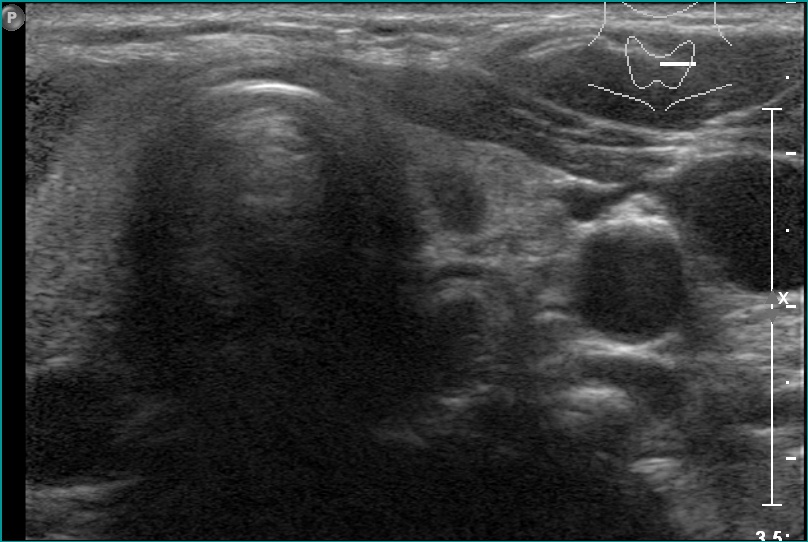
Ultrasound of the thyroid gland.
Image 1: B-mode, transverse.
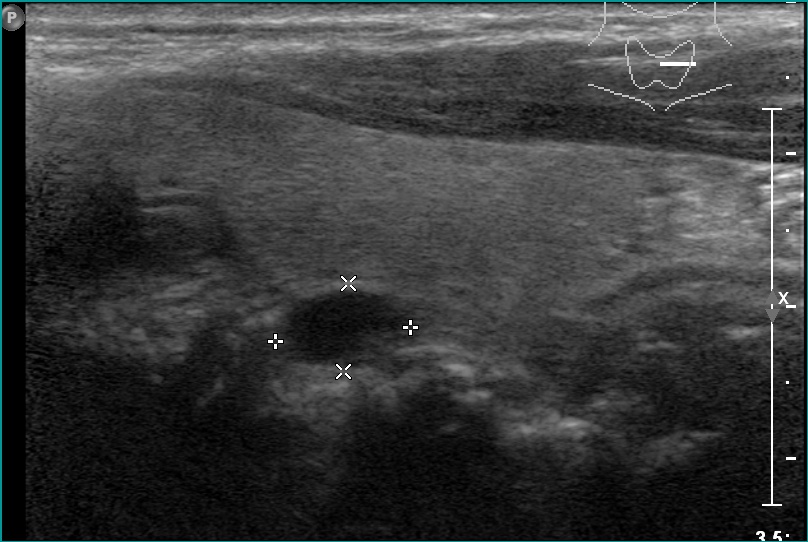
Image 2: B-mode, calipers placed.
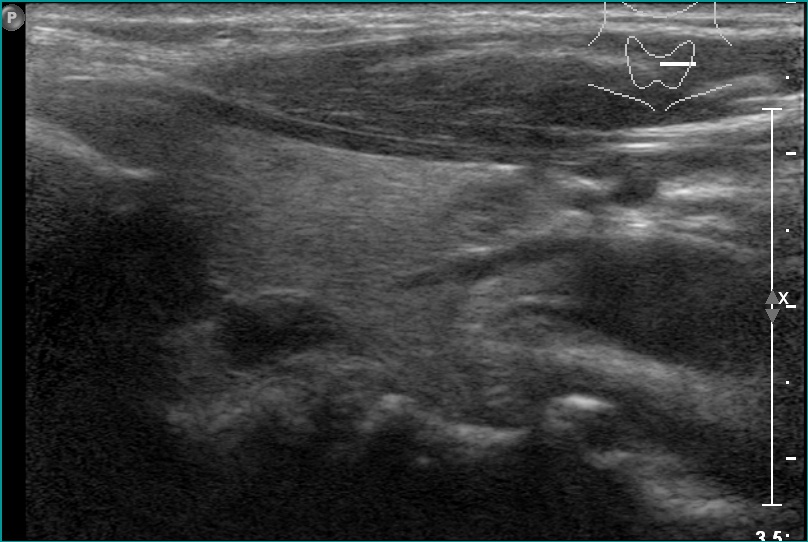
Image 3: B-mode.
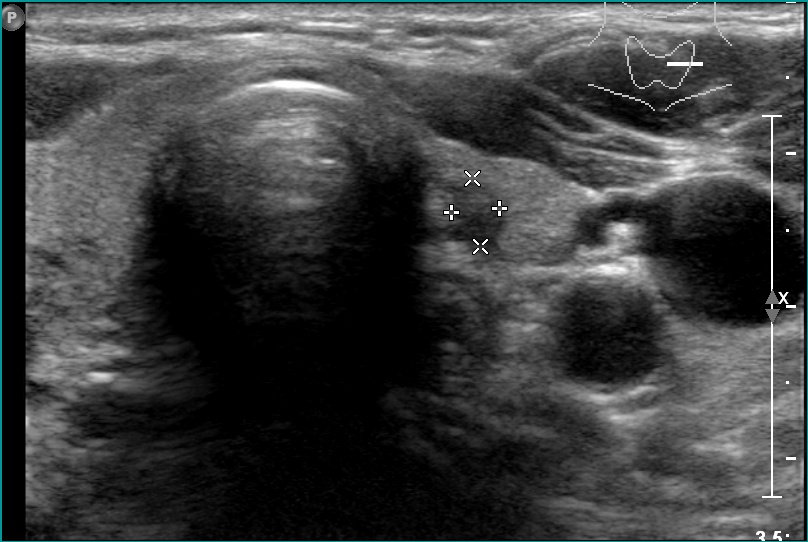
Image 4: B-mode, transverse, calipers placed.
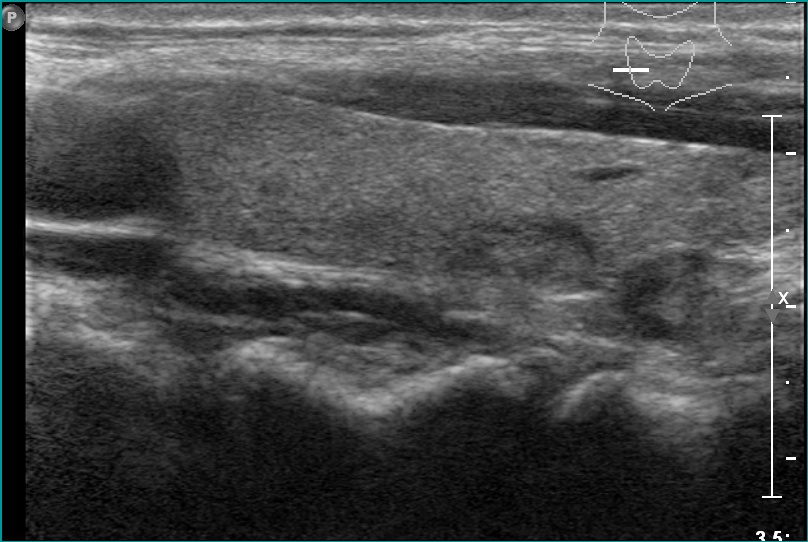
Image 5: B-mode.
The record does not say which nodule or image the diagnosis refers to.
Pathology outcome: malignant.